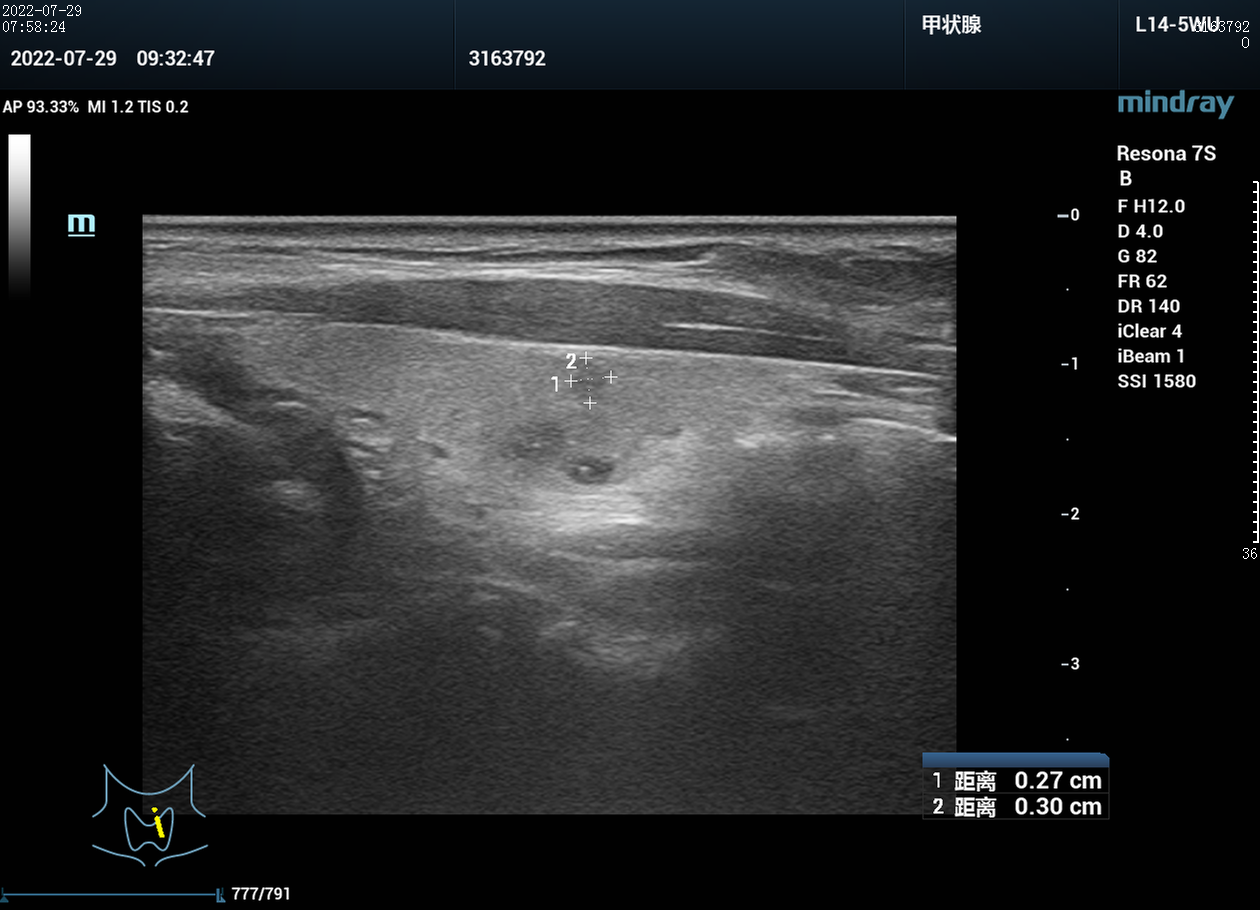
Ultrasound of the thyroid and neck.
Image 1: Grey-scale, longitudinal, calipers placed.
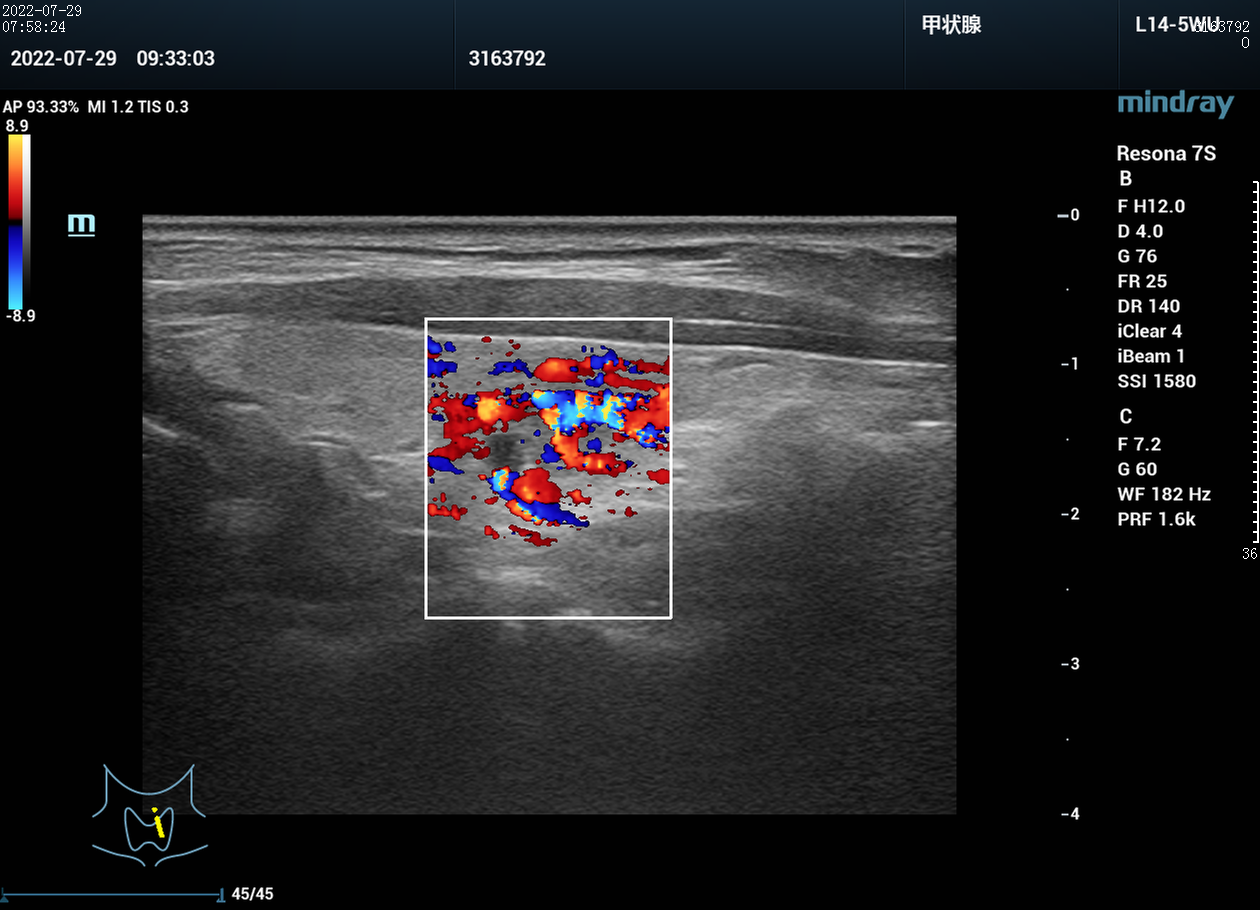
Image 2: Colour Doppler.
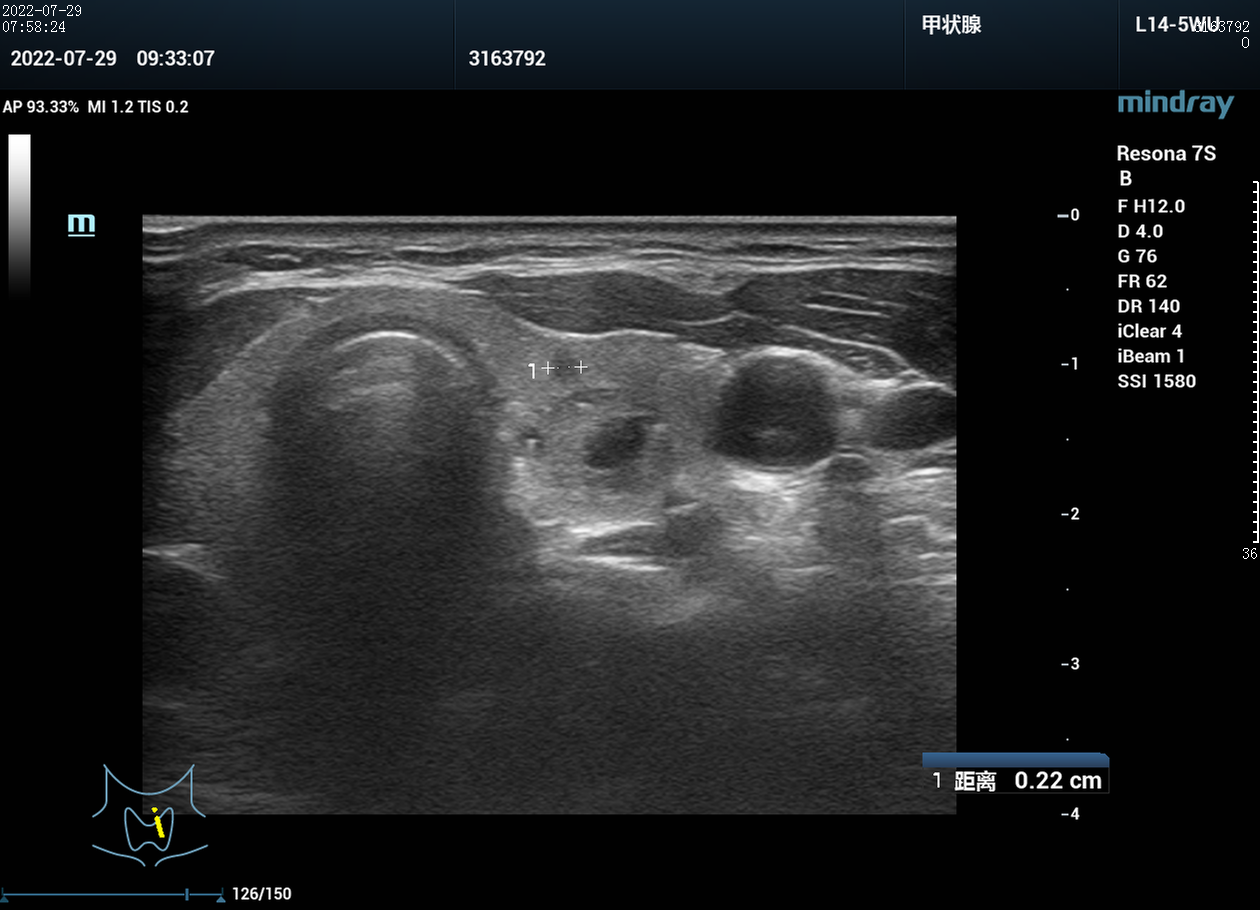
Image 3: Grey-scale, transverse, calipers placed.
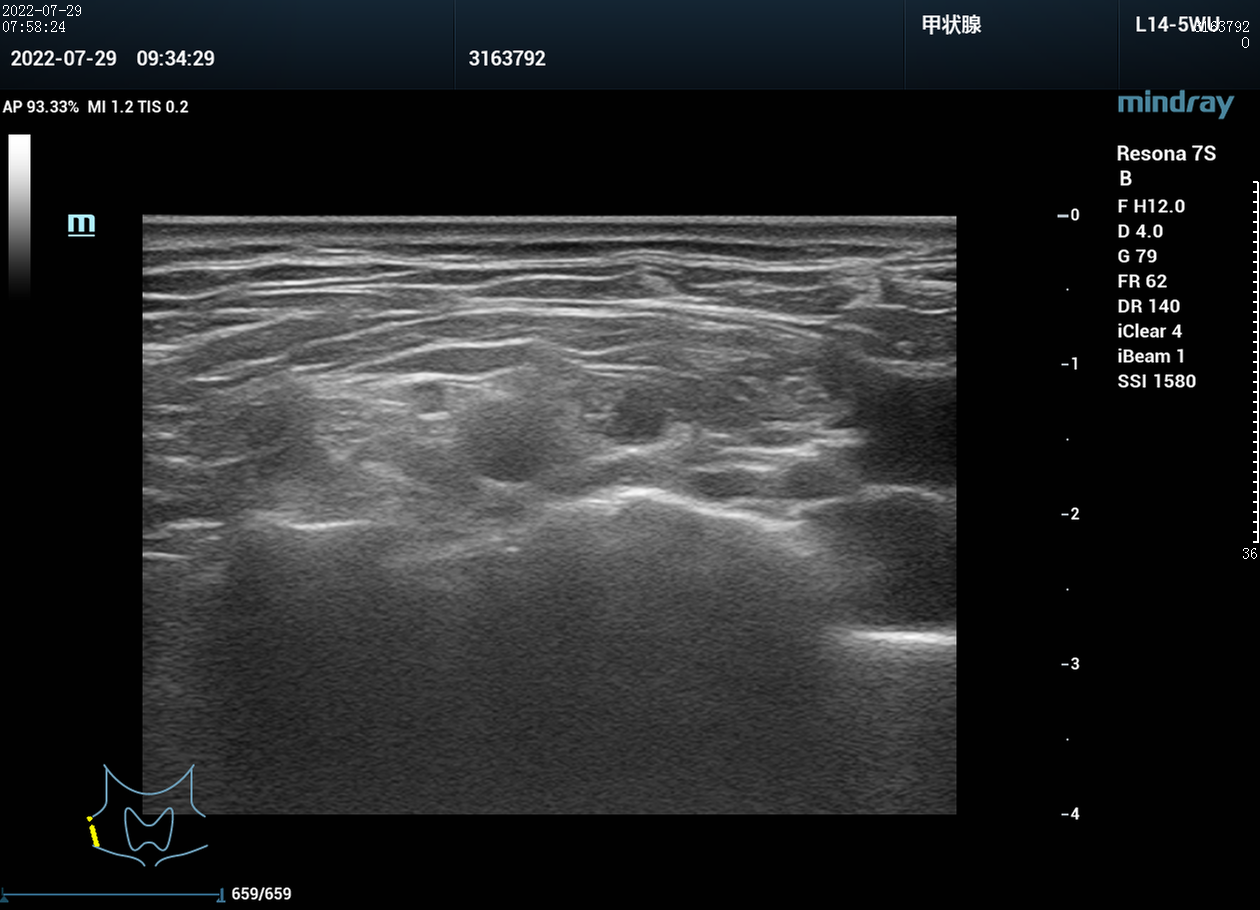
Image 4: Grey-scale.
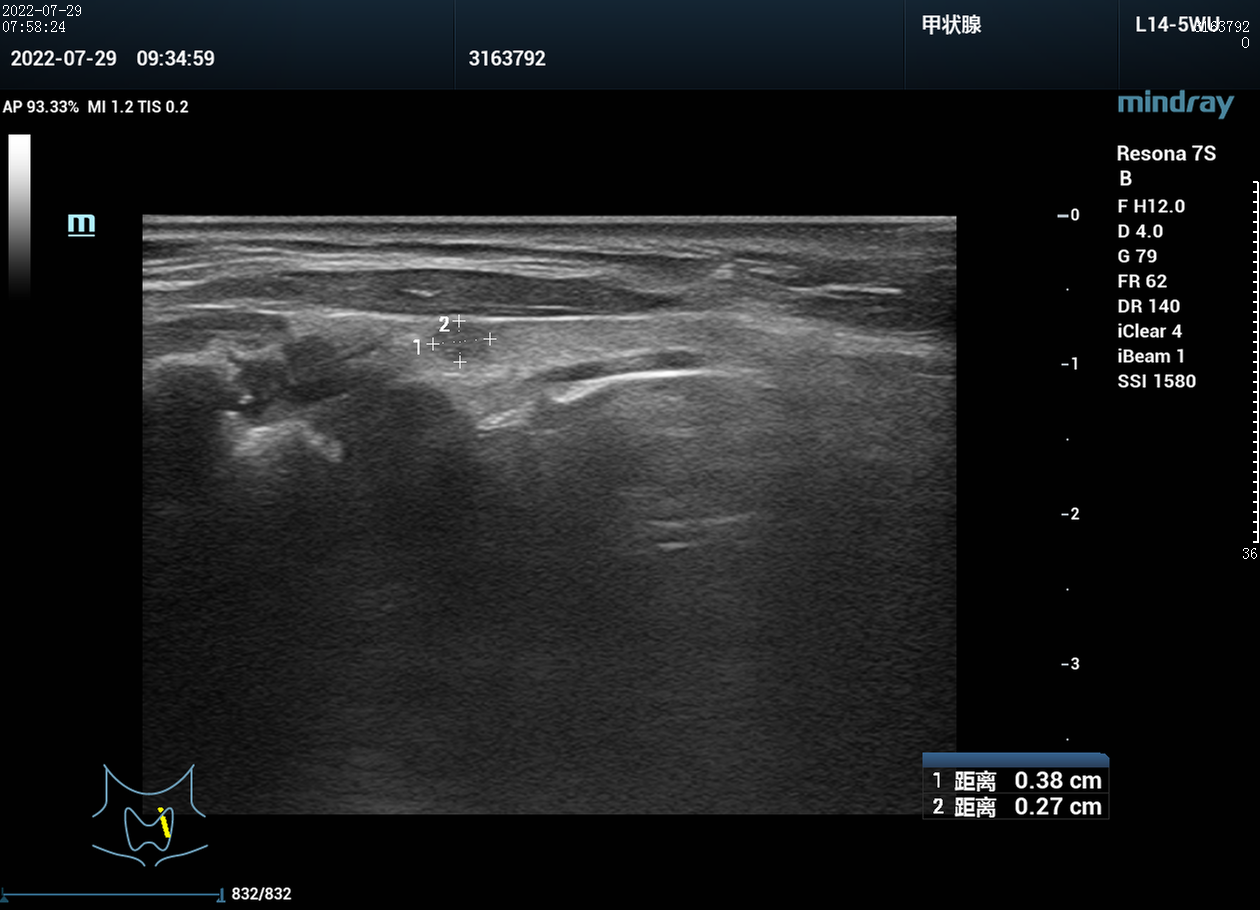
Image 5: Grey-scale, calipers placed.
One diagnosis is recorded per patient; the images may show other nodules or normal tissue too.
Surgical histology: malignant.